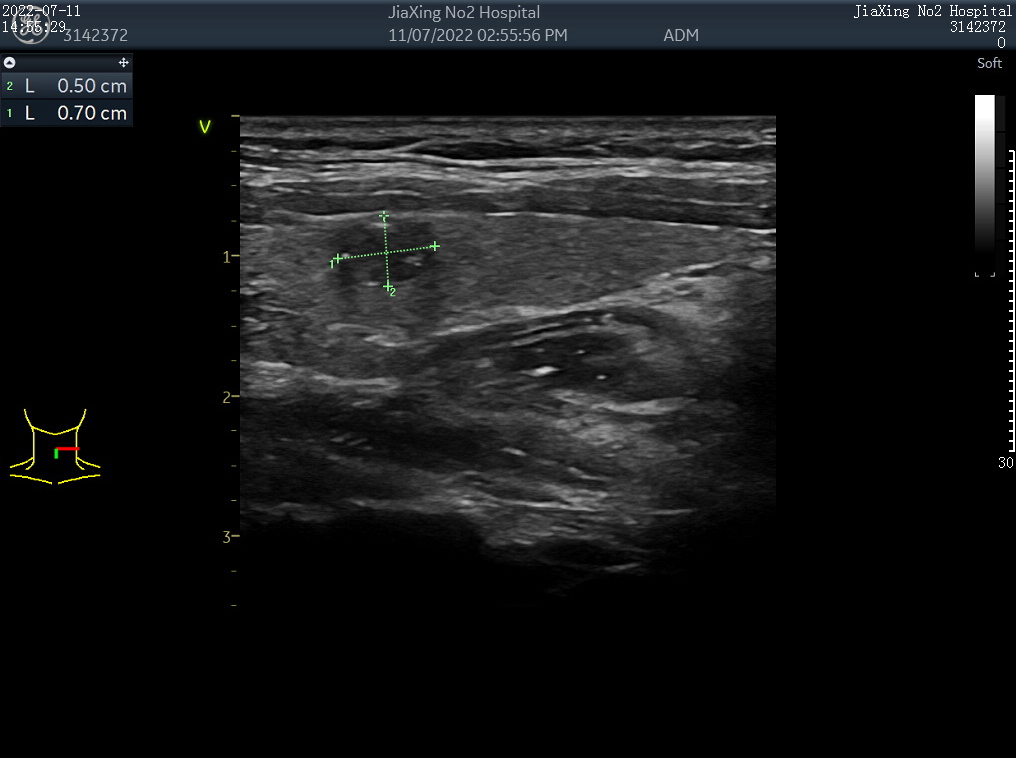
Thyroid ultrasound examination.
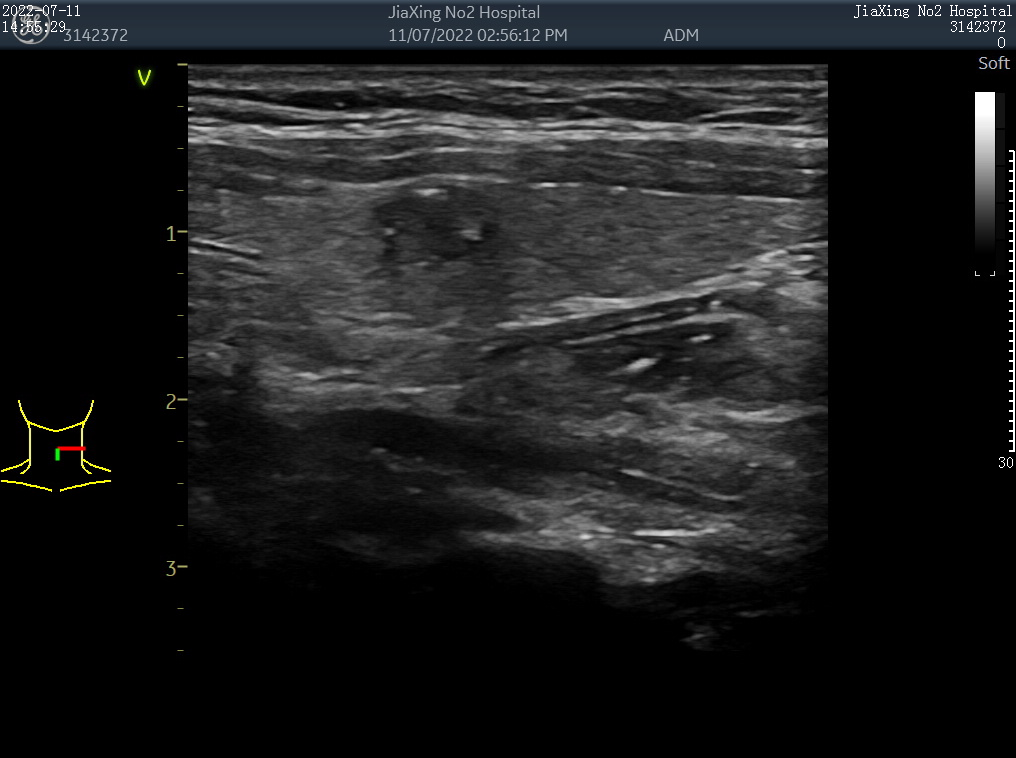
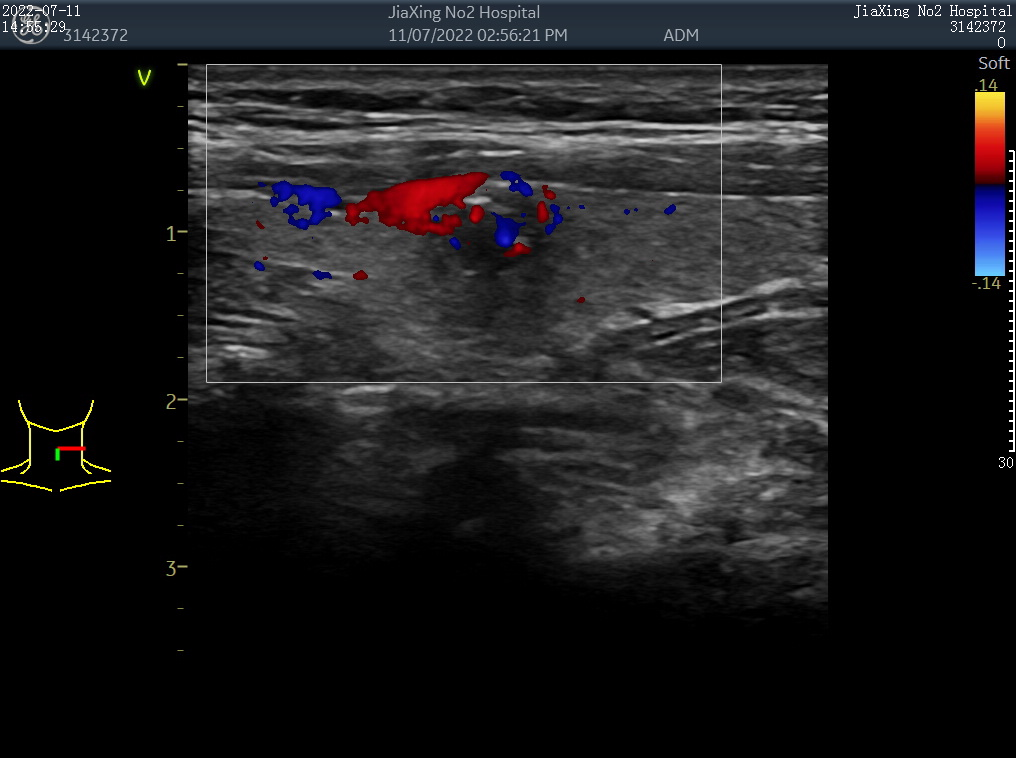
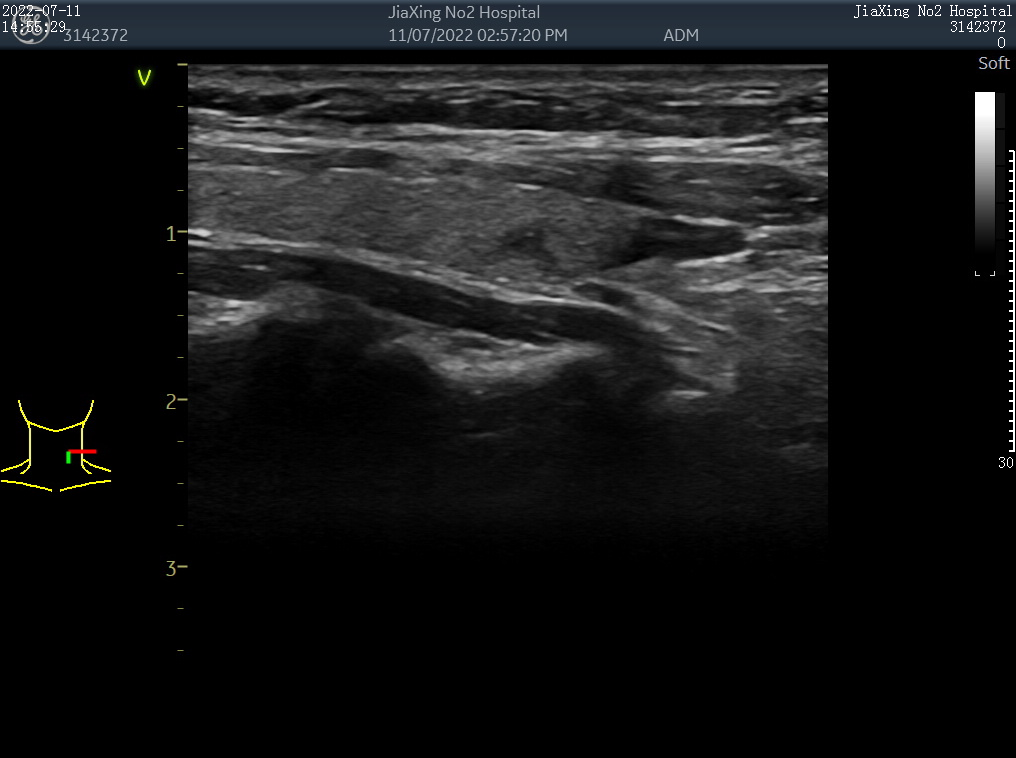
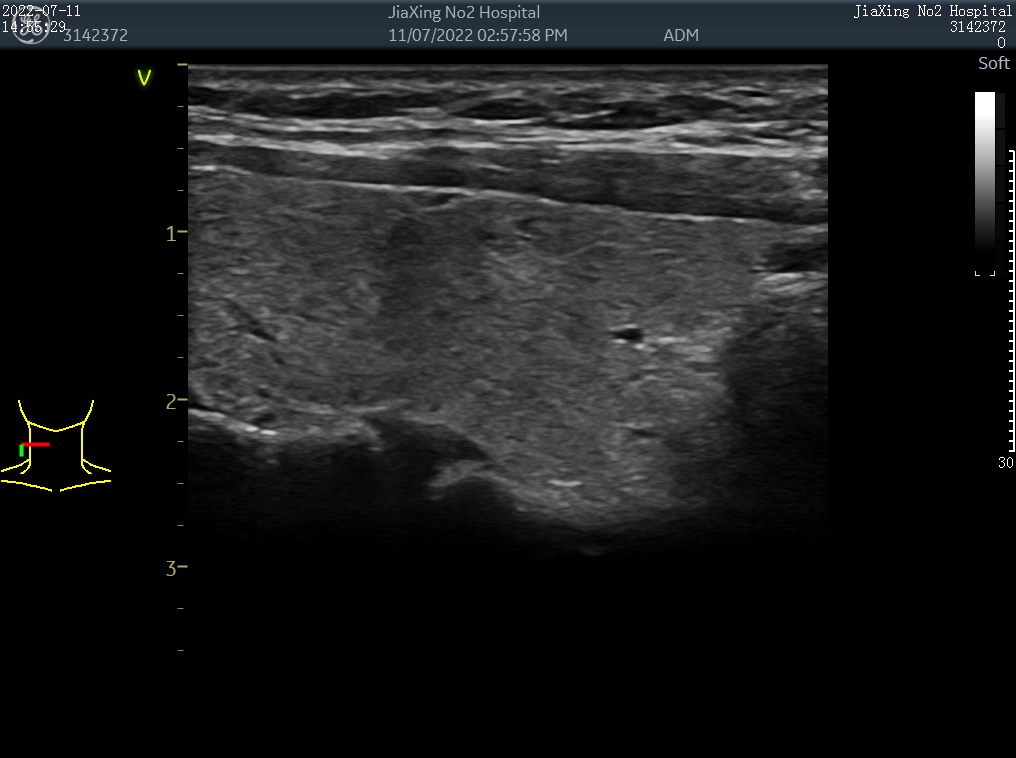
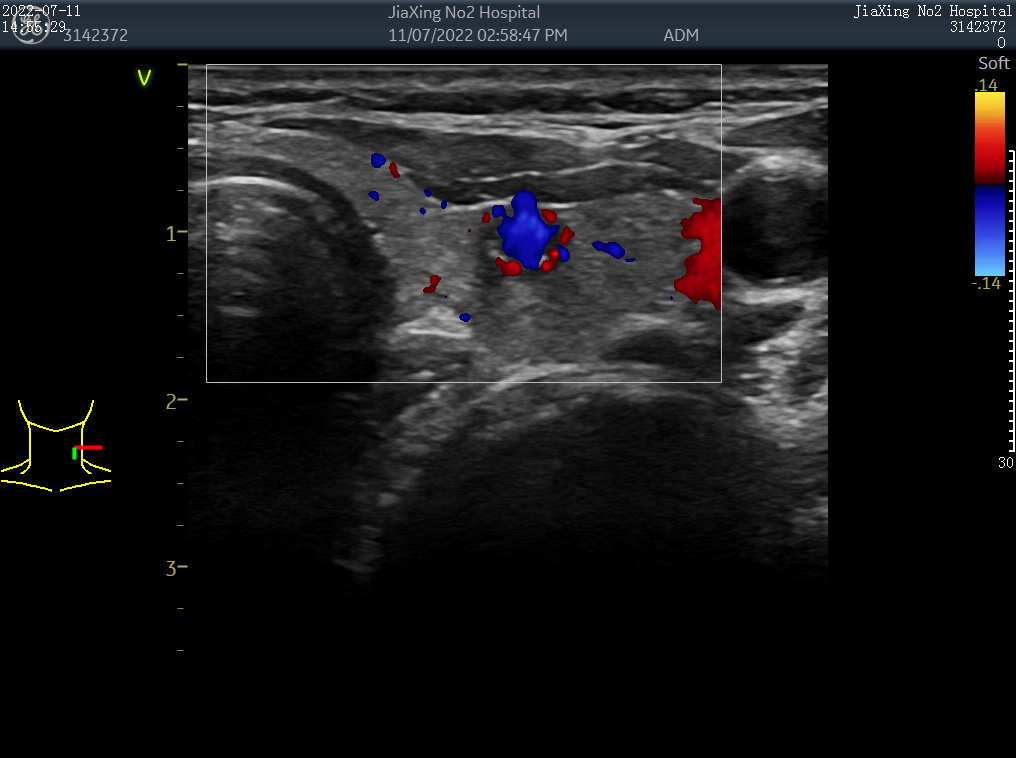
Grey-scale: images 1, 2, 4 and 5. Colour flow Doppler: images 3 and 6. Transverse: images 2, 3 and 6. Calipers on image 1.
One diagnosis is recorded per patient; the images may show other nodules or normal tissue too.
Surgical histology: benign.